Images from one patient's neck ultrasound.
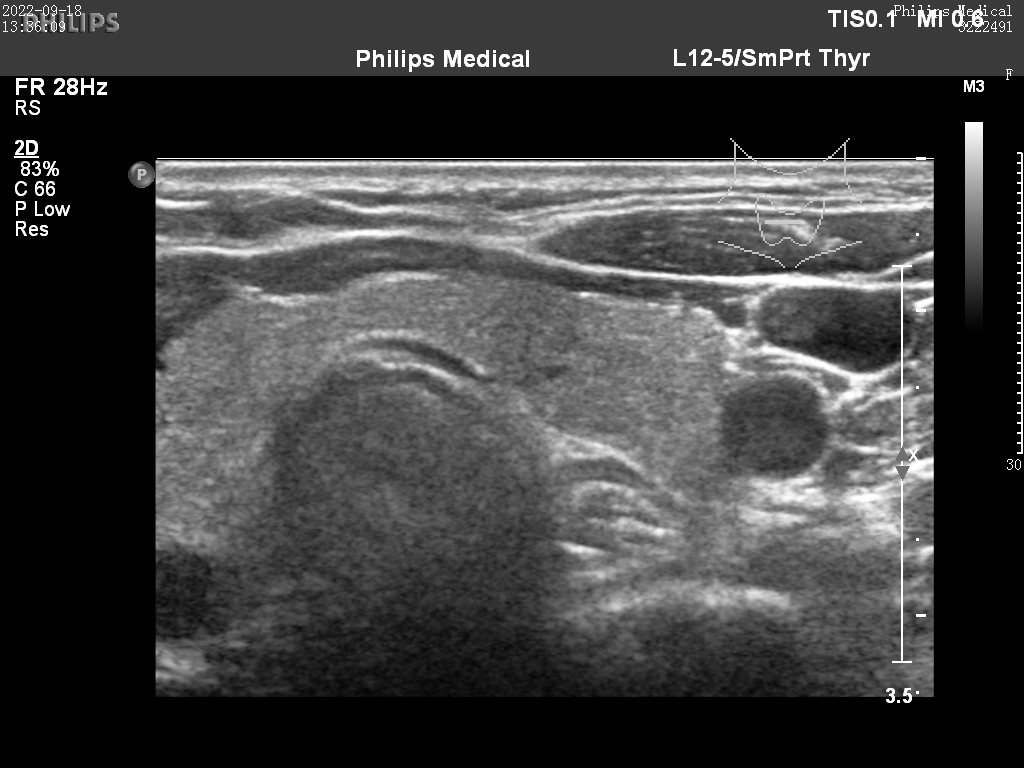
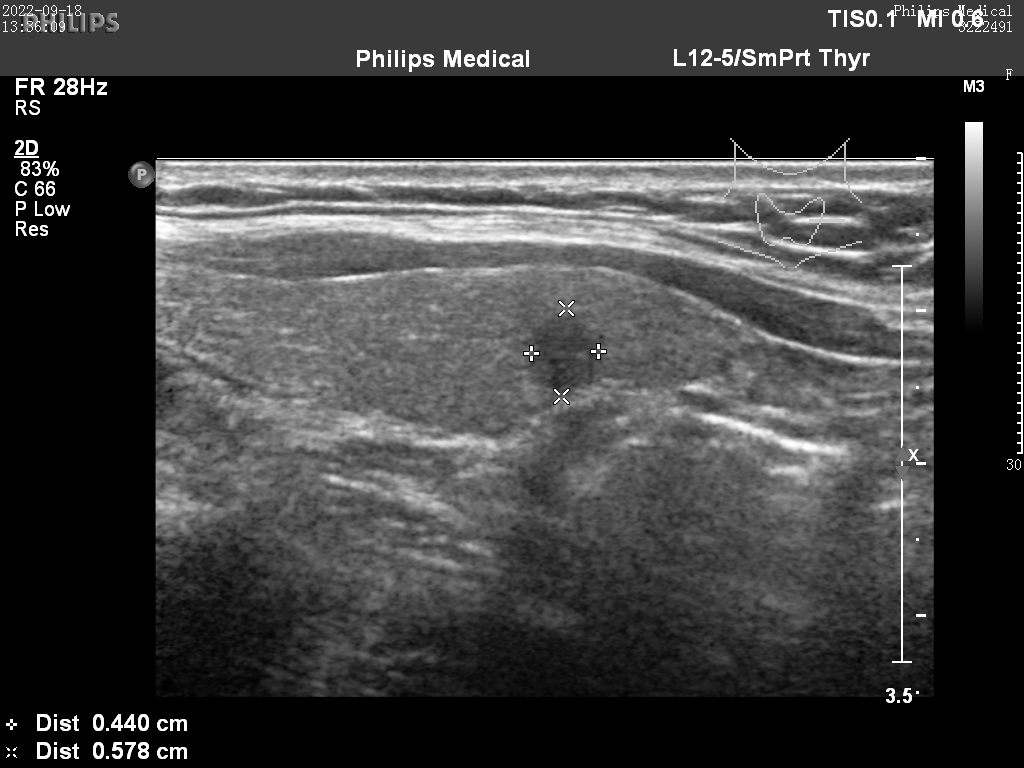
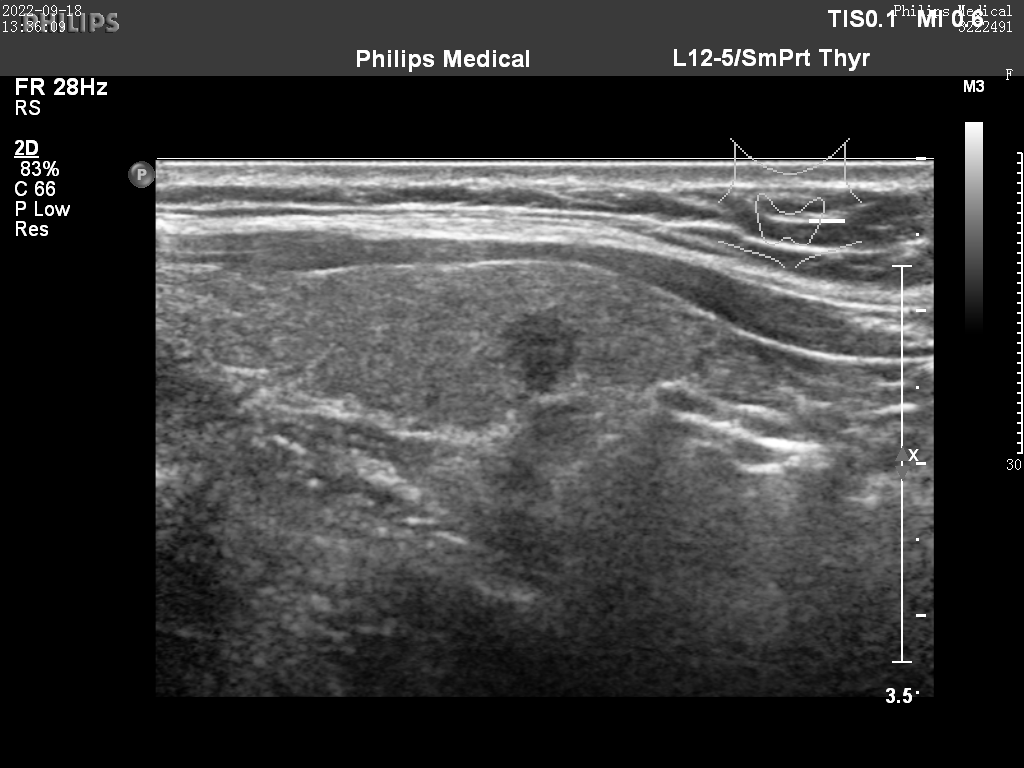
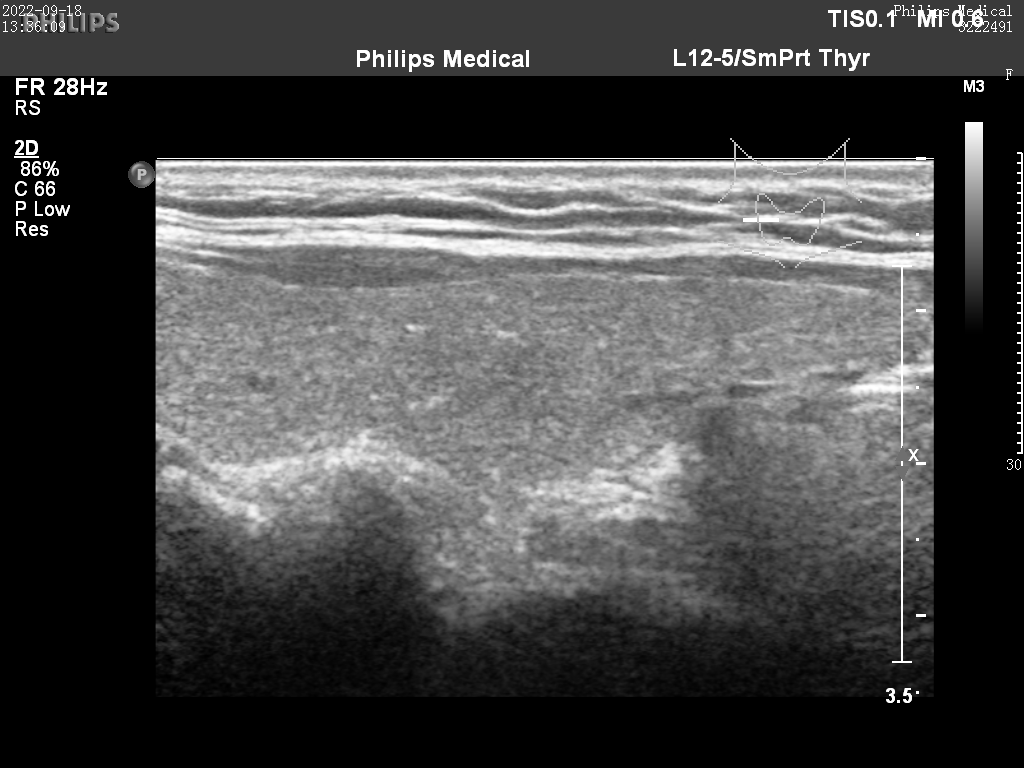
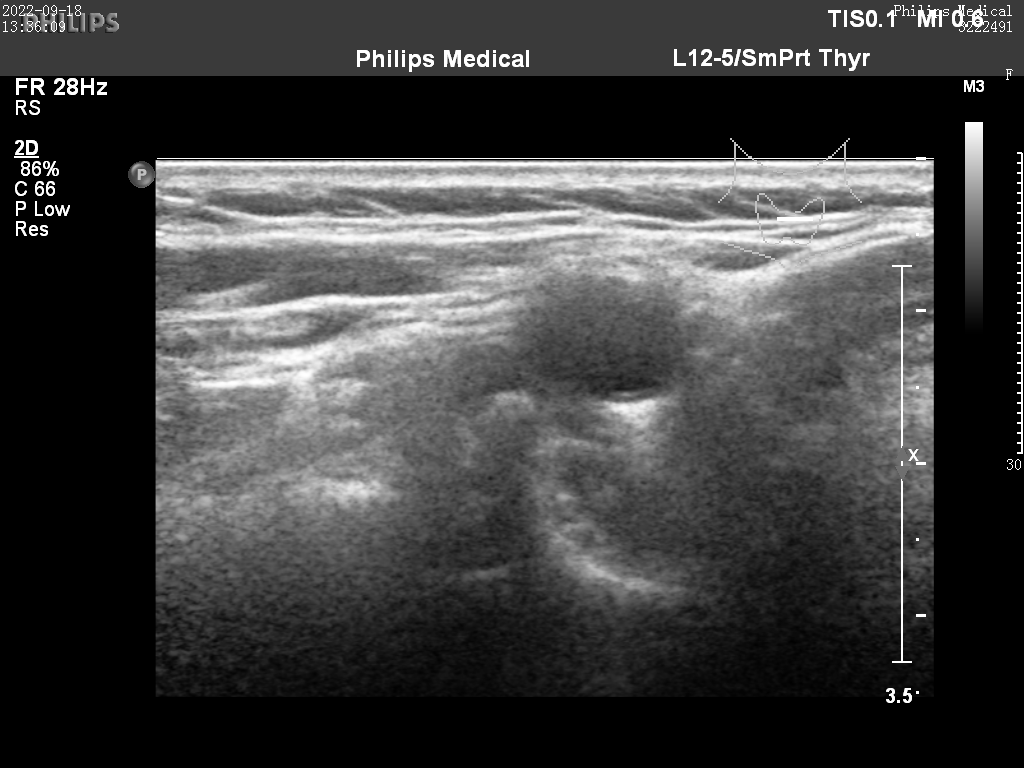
B-mode: all images. Transverse: image 1. Longitudinal: images 2 and 4. Calipers are placed on image 2.
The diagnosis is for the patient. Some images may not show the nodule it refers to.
Final histological diagnosis after thyroidectomy: malignant.